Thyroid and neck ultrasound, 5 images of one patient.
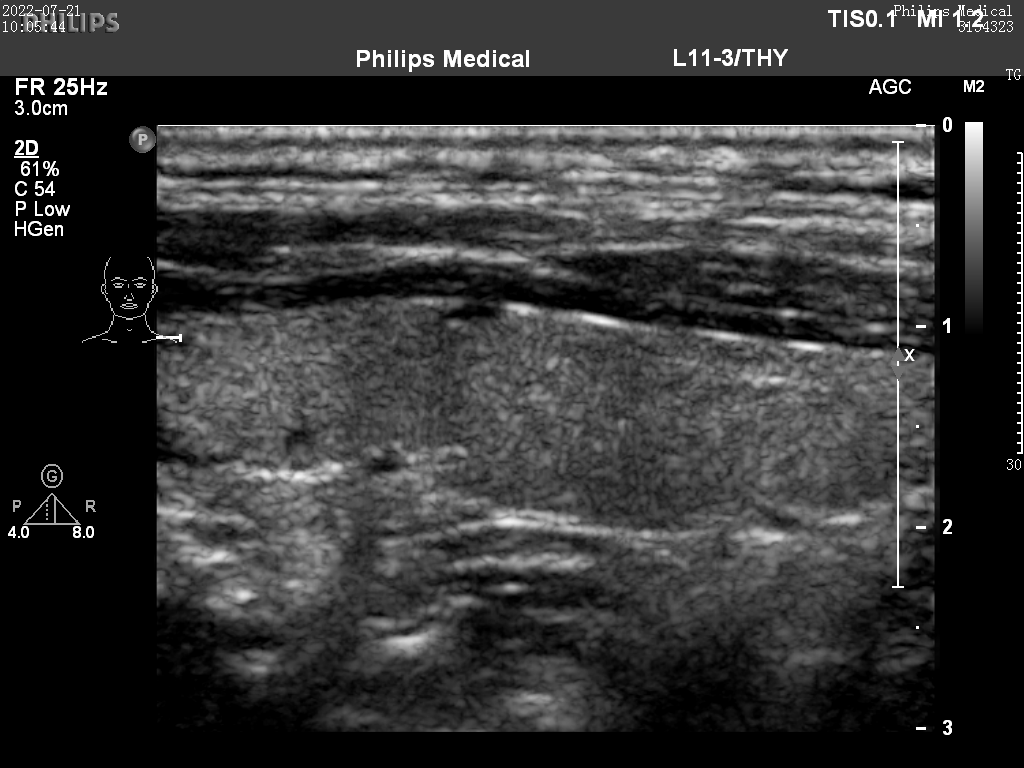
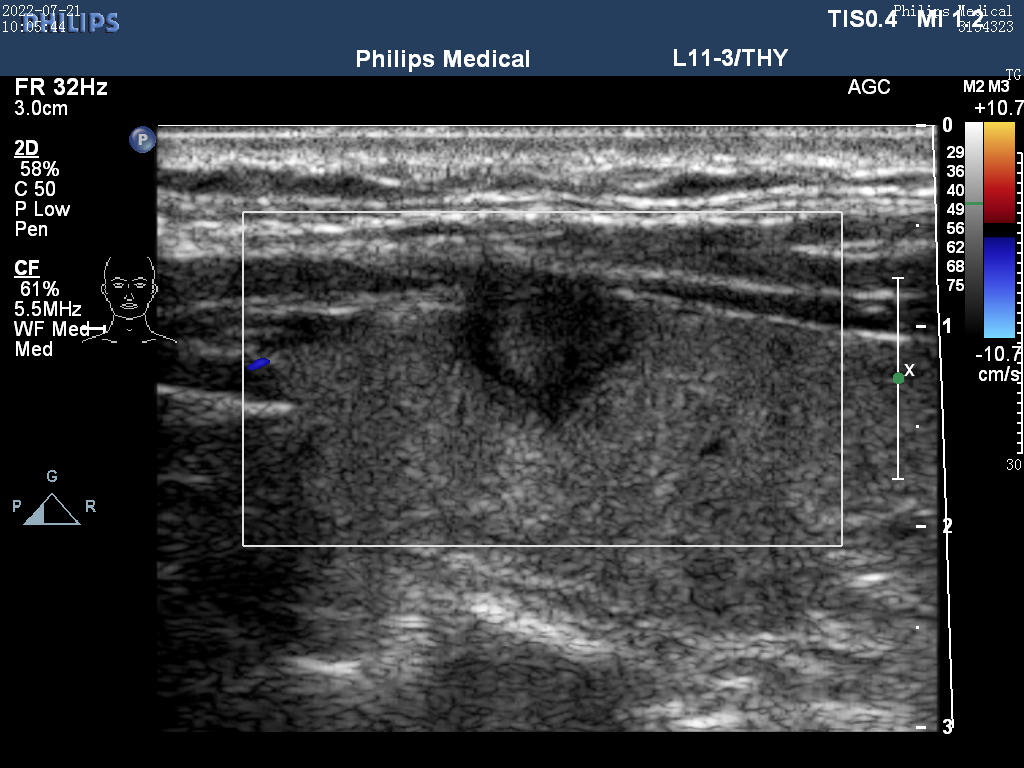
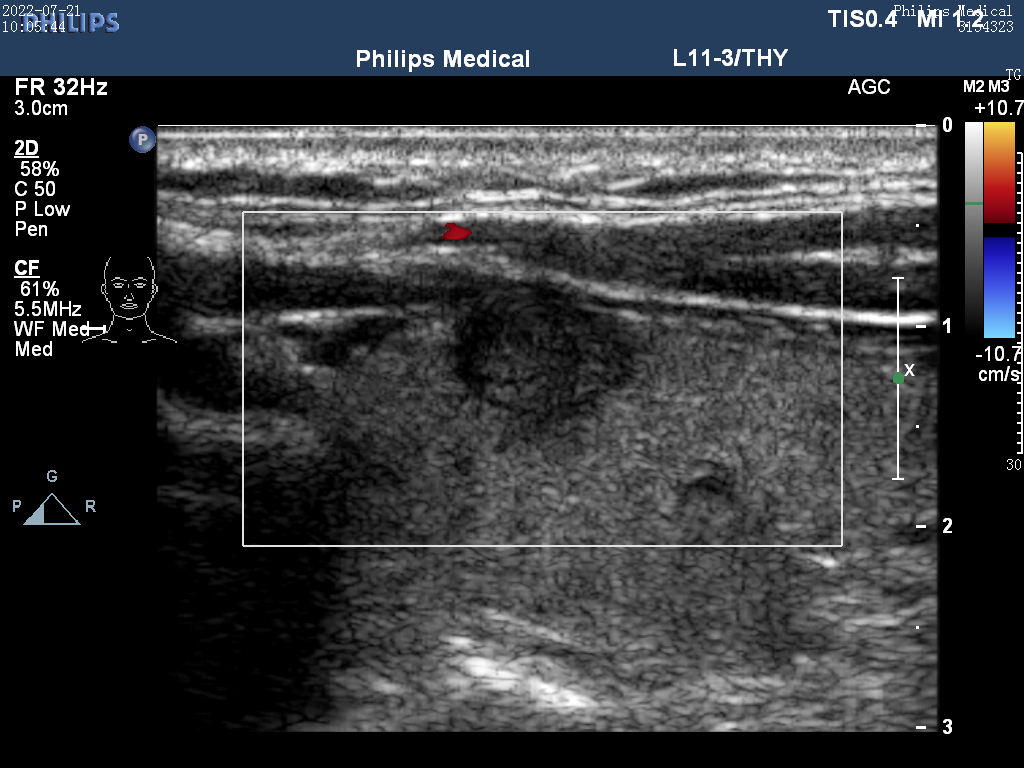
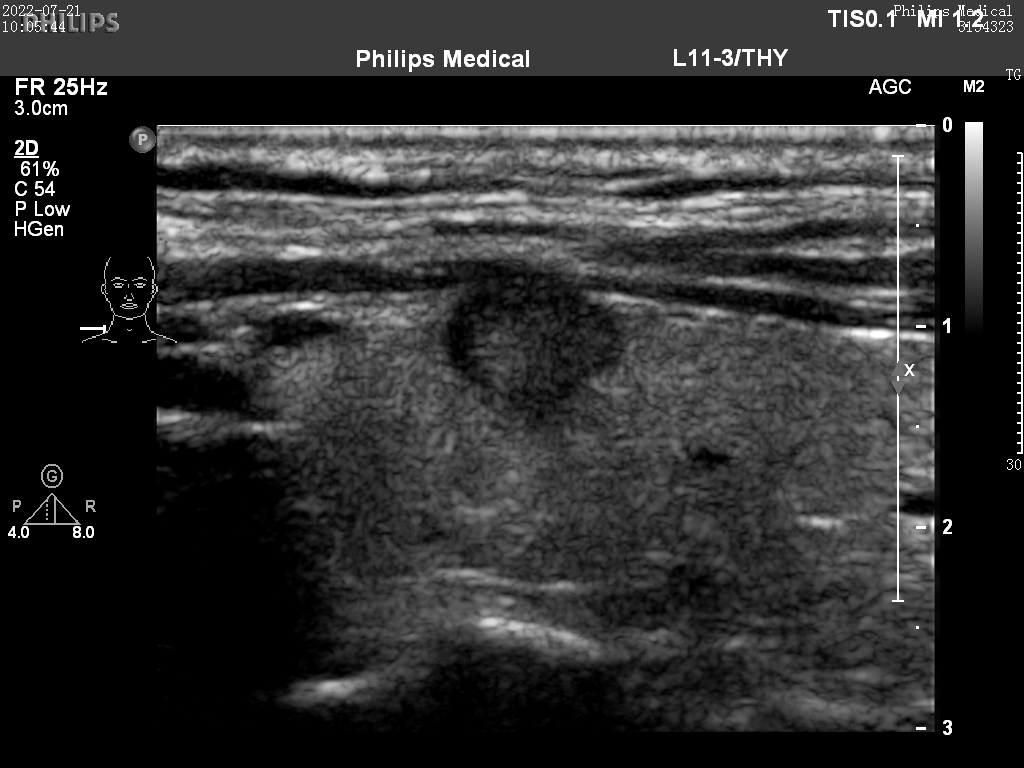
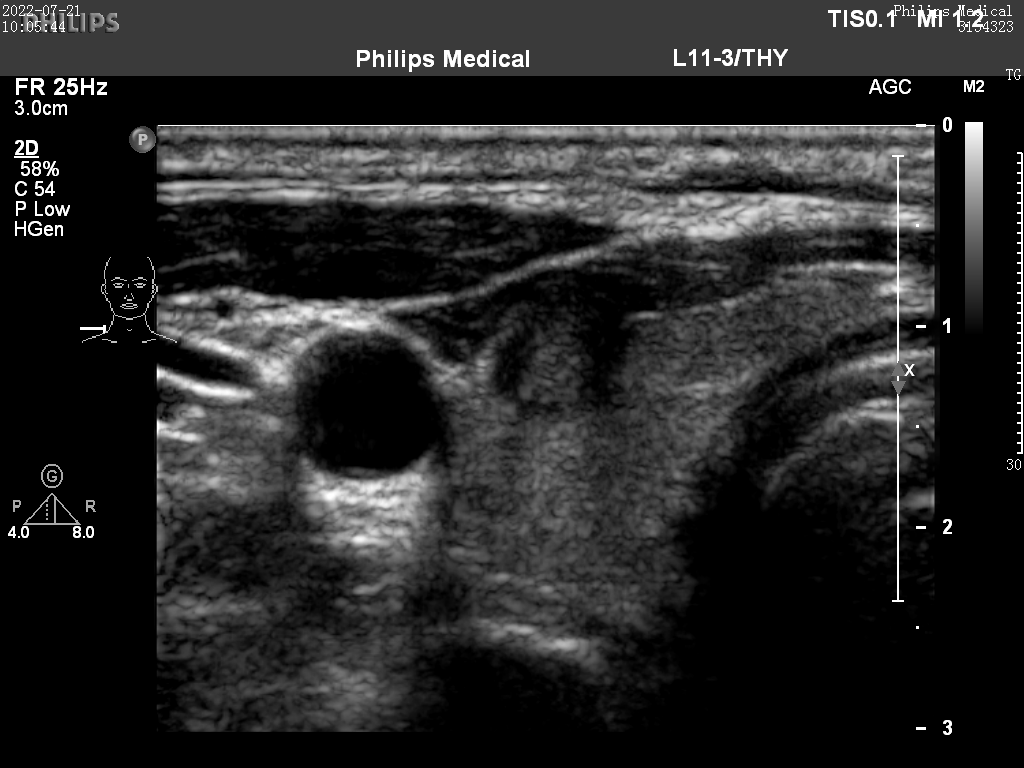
B-mode: images 1, 4 and 5. Colour flow Doppler: images 2 and 3. Transverse: images 4 and 5. No calipers are shown.
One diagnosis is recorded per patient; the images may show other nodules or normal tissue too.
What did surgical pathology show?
Malignant.